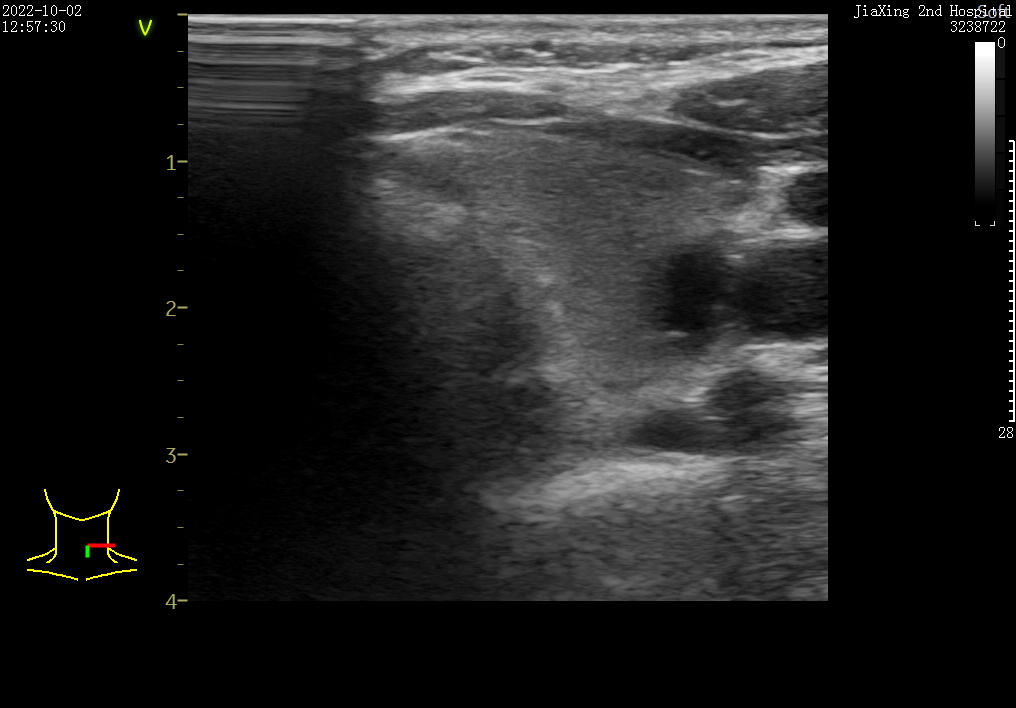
Thyroid and neck sonography.
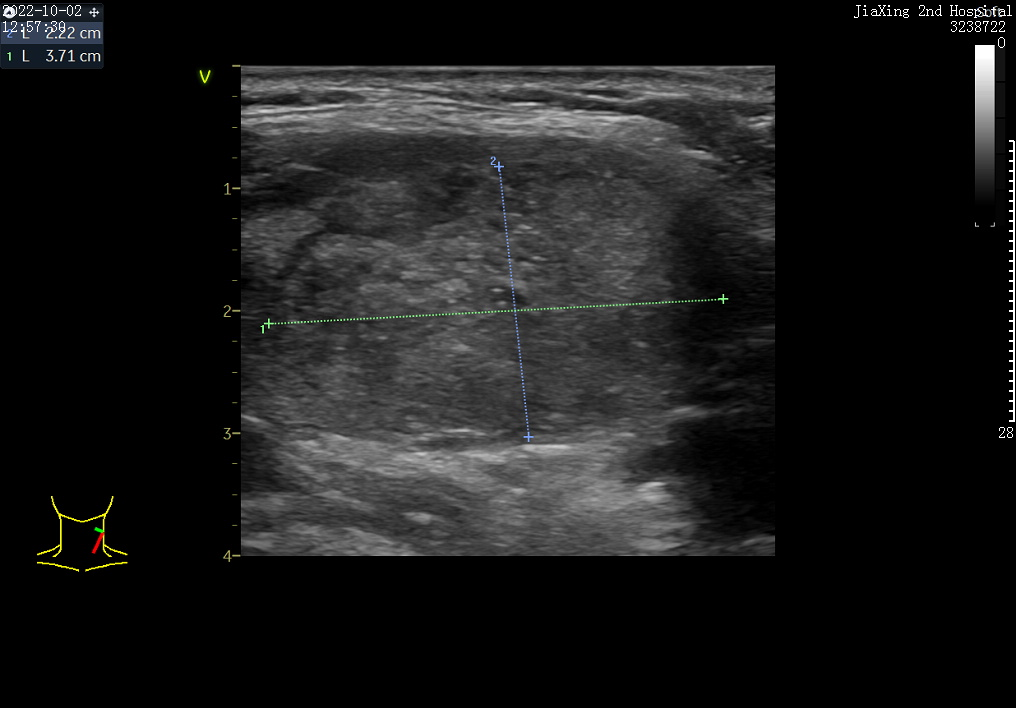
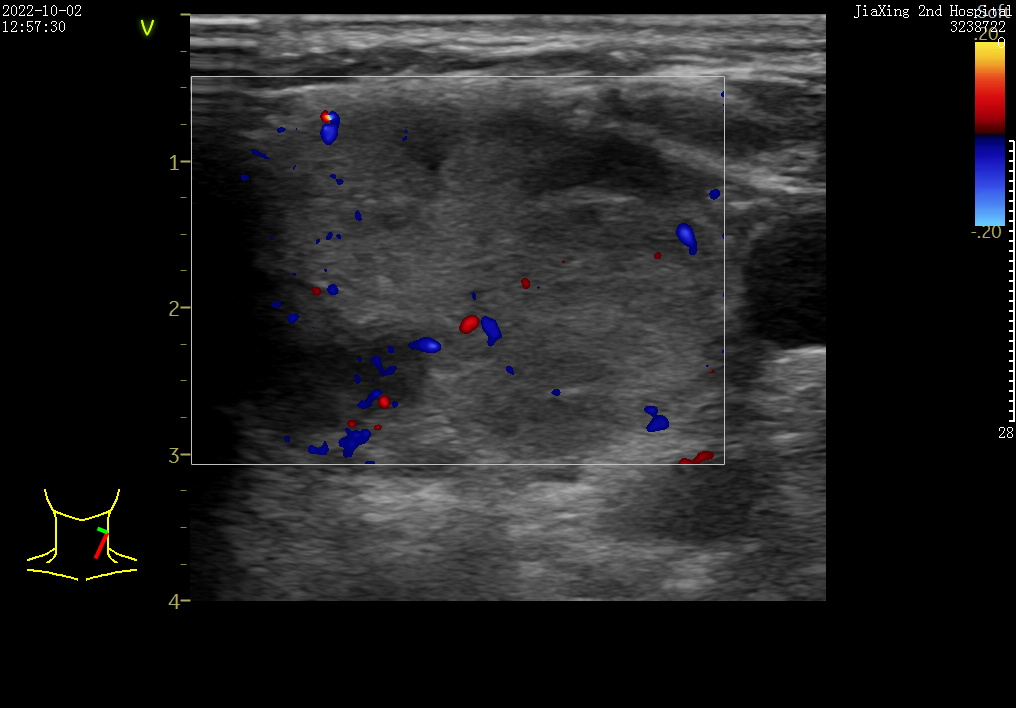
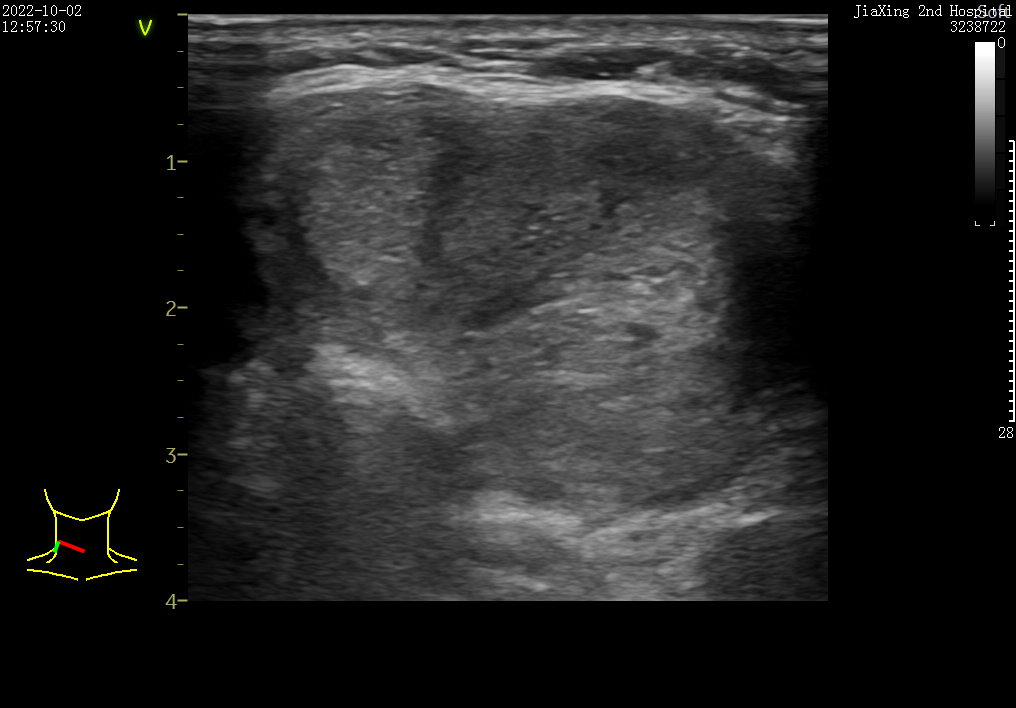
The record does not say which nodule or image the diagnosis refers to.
{"images": [{"image": 1, "mode": "B-mode", "plane": "transverse", "calipers": false}, {"image": 2, "mode": "B-mode", "plane": null, "calipers": true}, {"image": 3, "mode": "colour Doppler", "plane": null, "calipers": false}, {"image": 4, "mode": "B-mode", "plane": null, "calipers": false}], "surgical_pathology": "benign"}